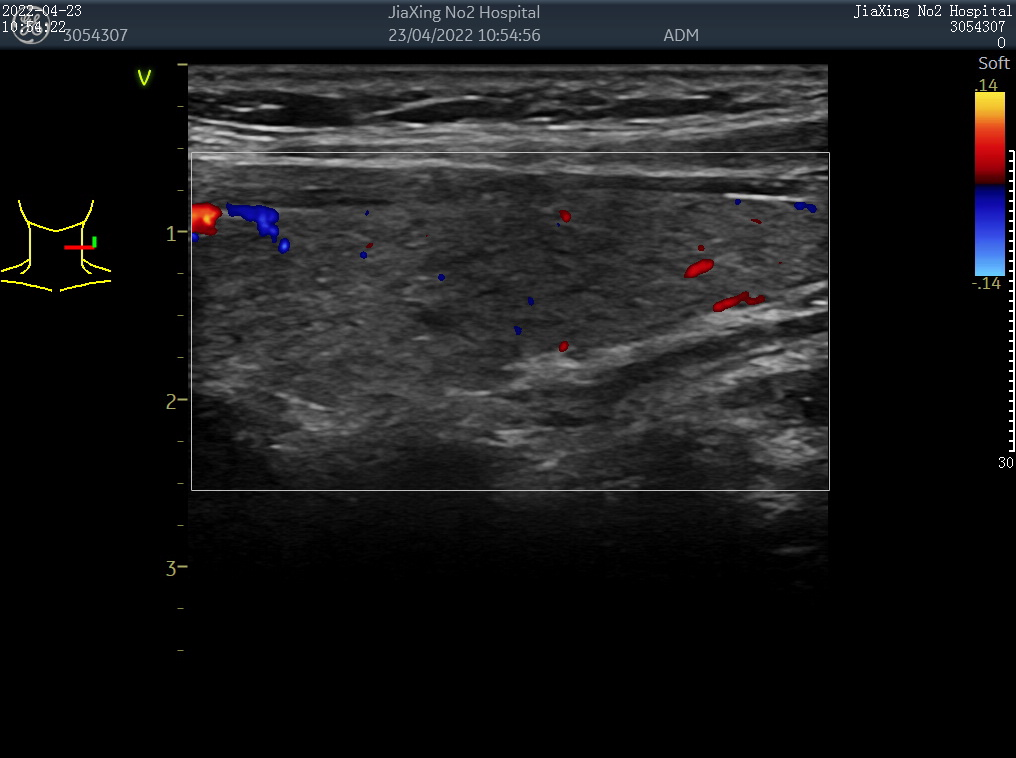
Ultrasound of the thyroid and neck.
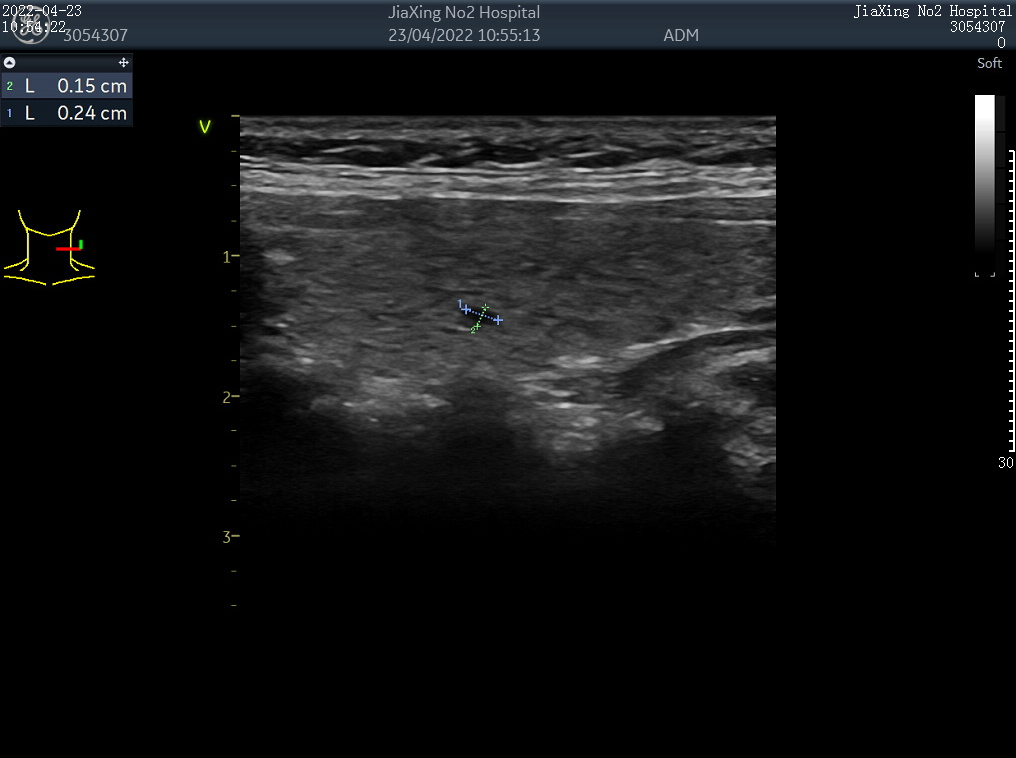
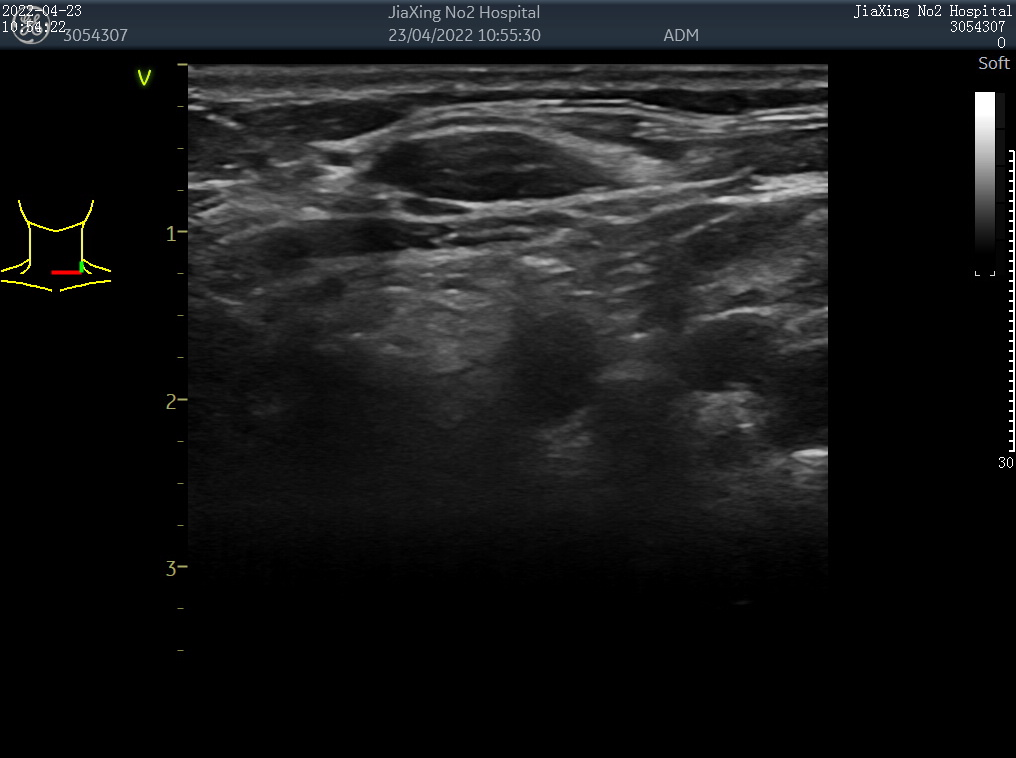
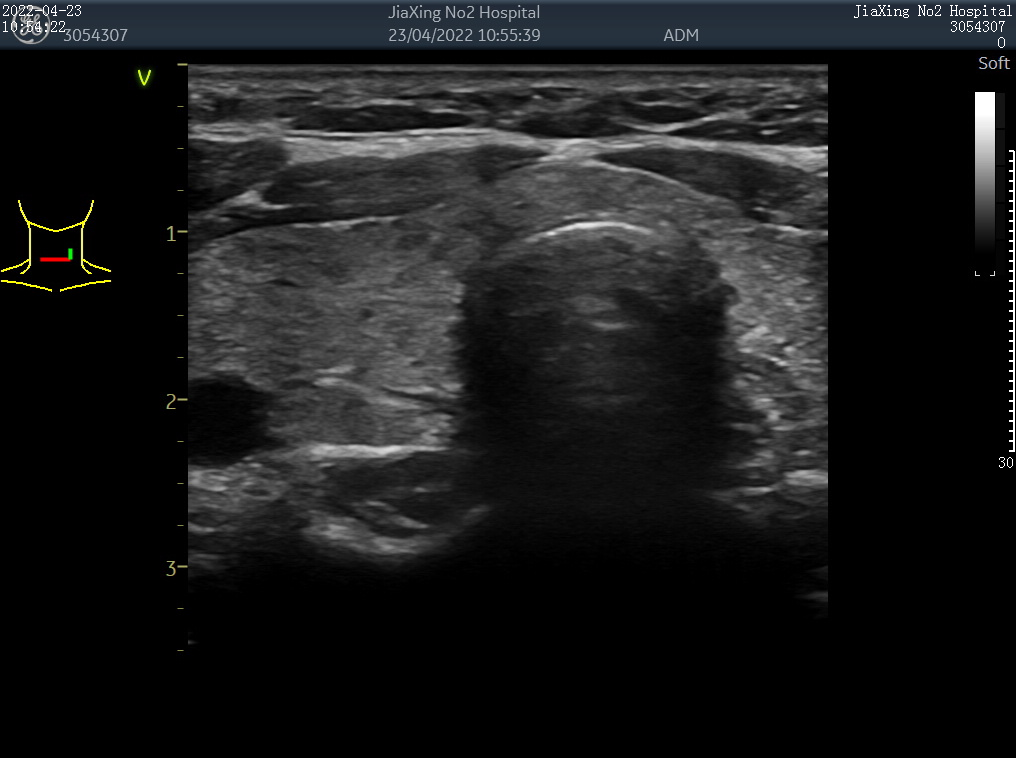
B-mode: images 2, 3 and 4. Colour flow Doppler: image 1. Transverse: image 4. Calipers on image 2.
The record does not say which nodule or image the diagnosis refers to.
Histology (surgical specimen): malignant.